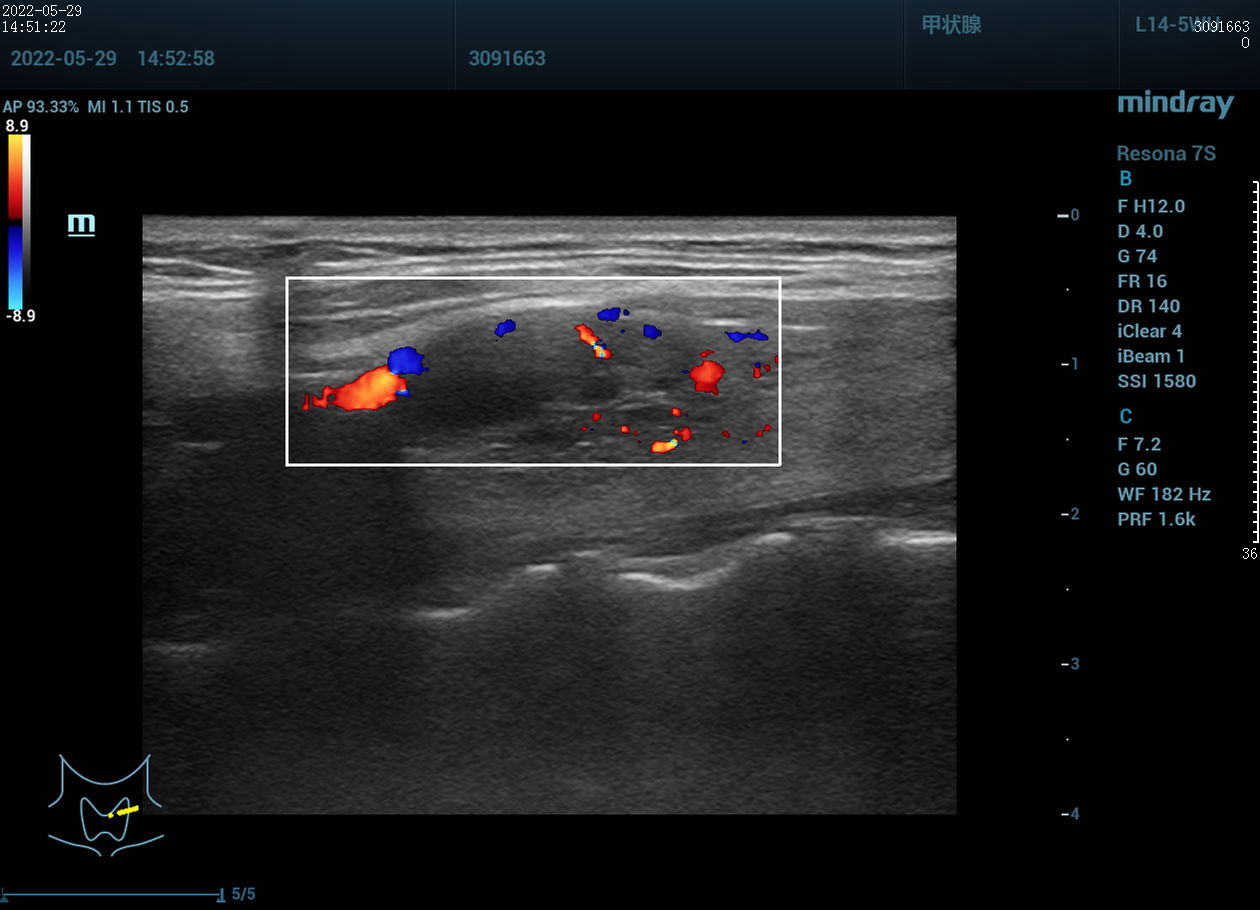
Thyroid ultrasound examination, with neck views.
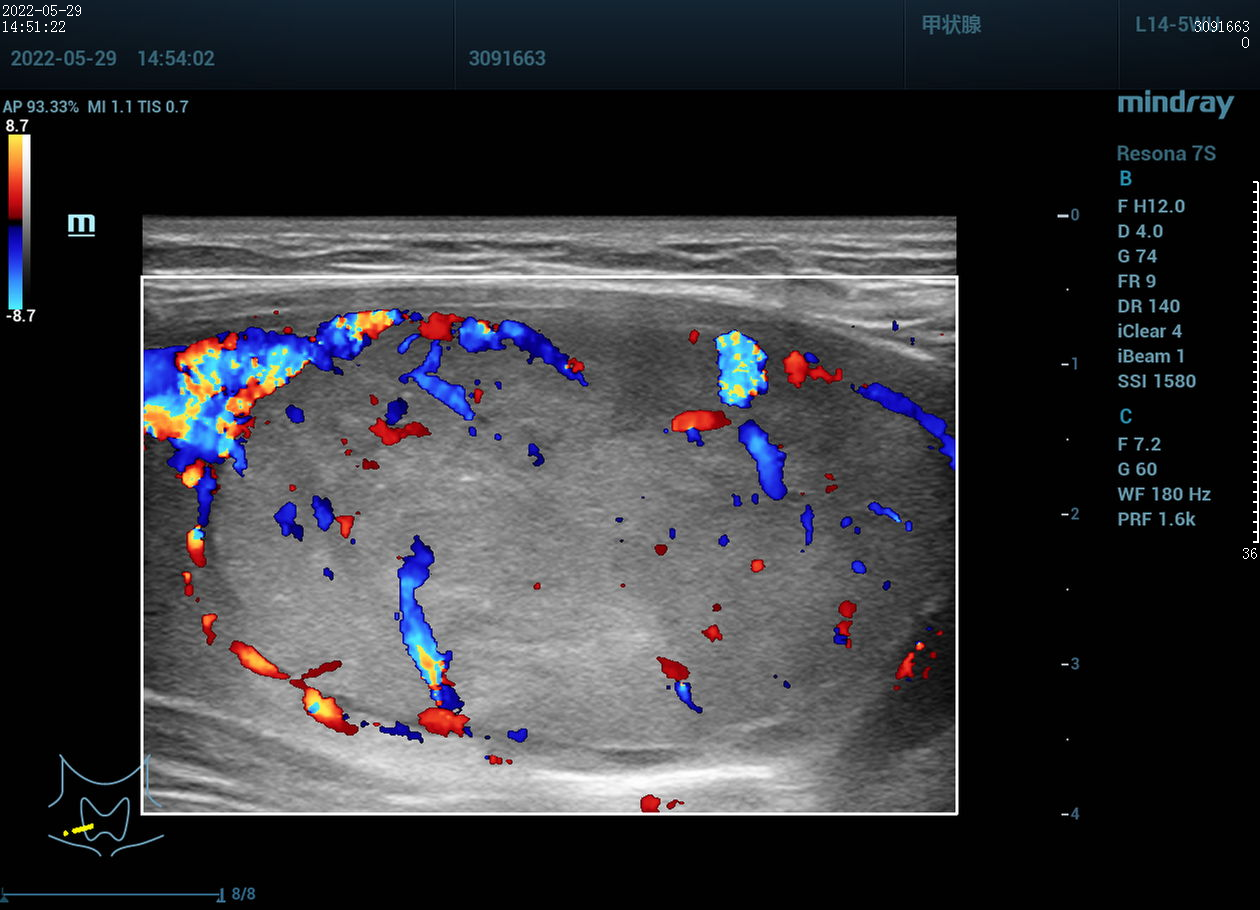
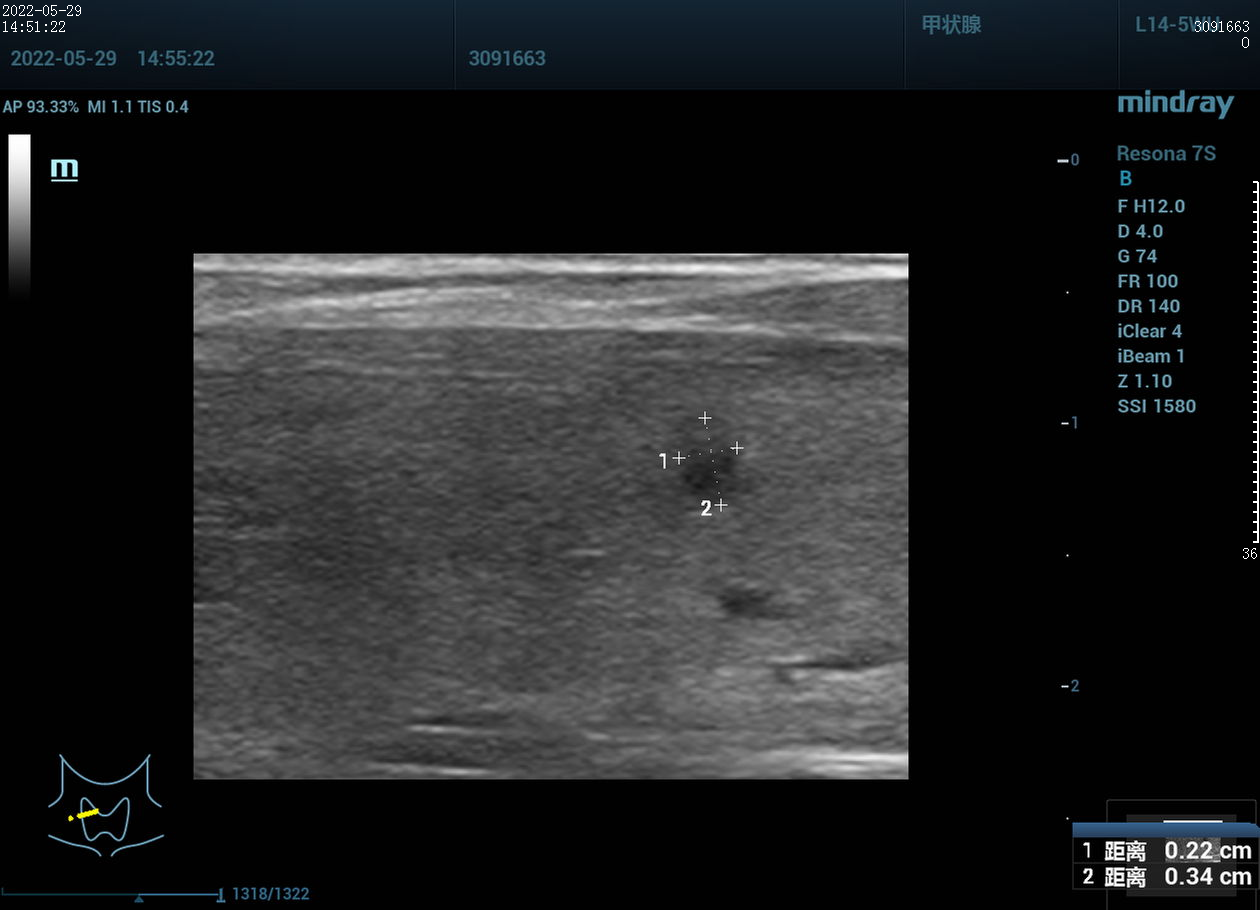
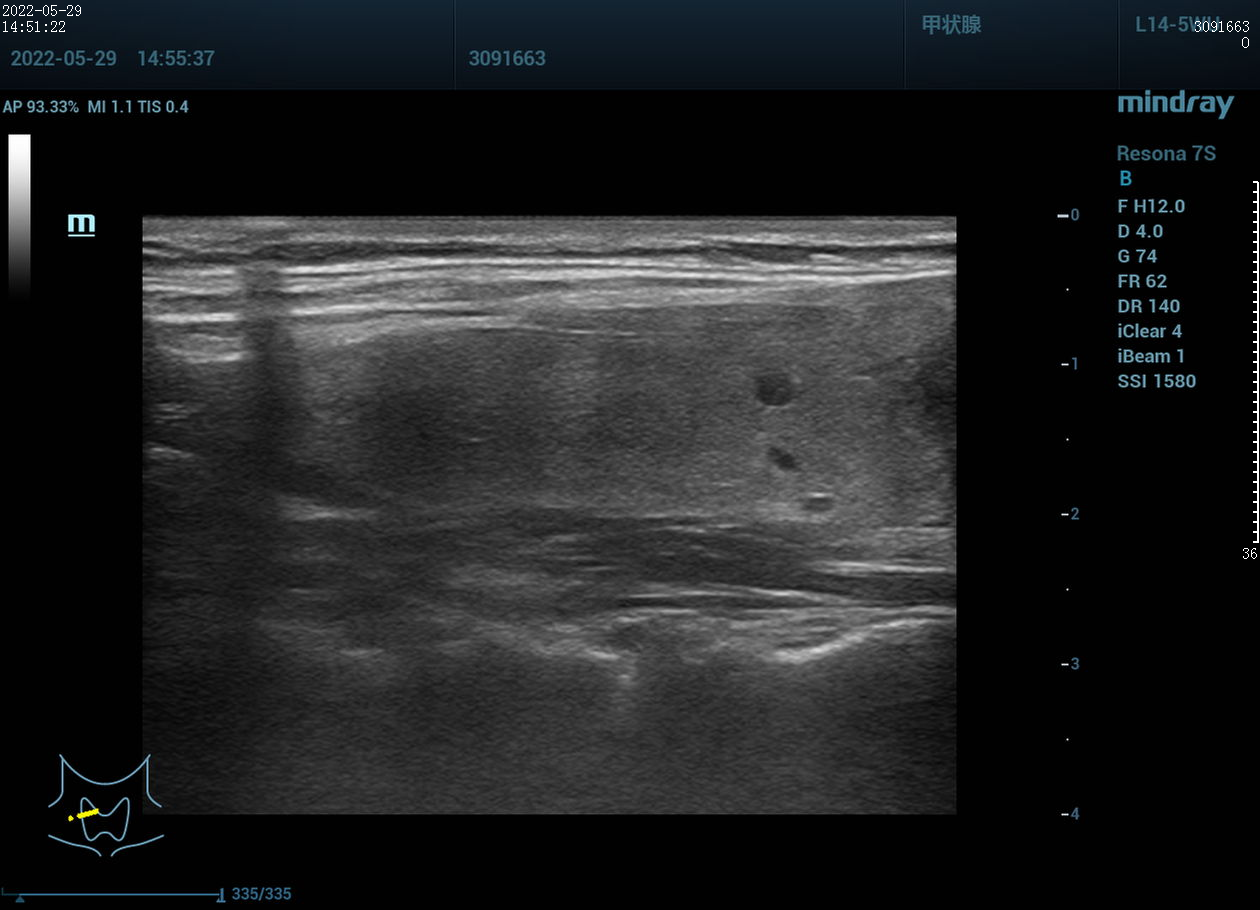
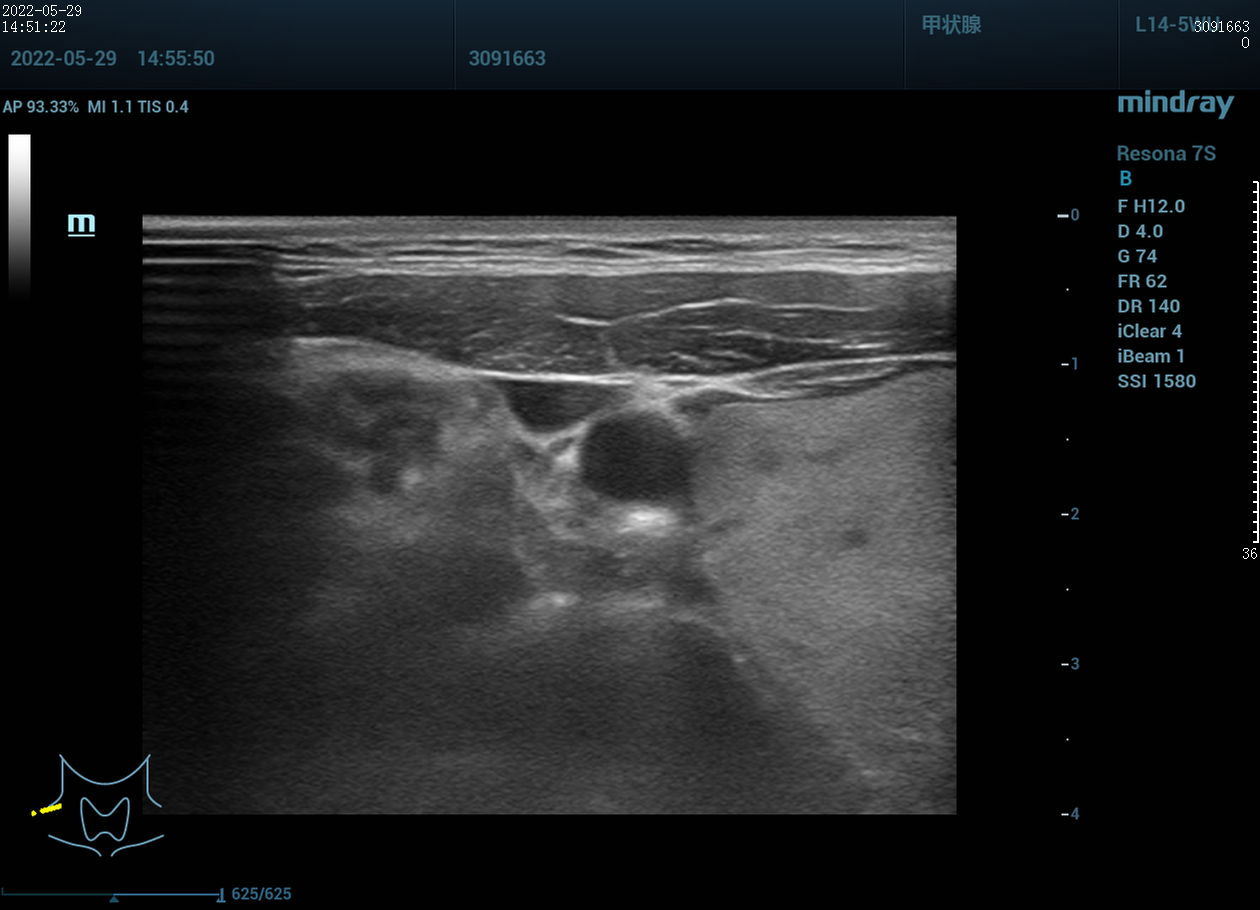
Grey-scale: images 3, 4 and 5. Colour flow Doppler: images 1 and 2. Longitudinal: image 4. Calipers are placed on image 3.
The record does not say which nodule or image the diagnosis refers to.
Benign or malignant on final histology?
Benign.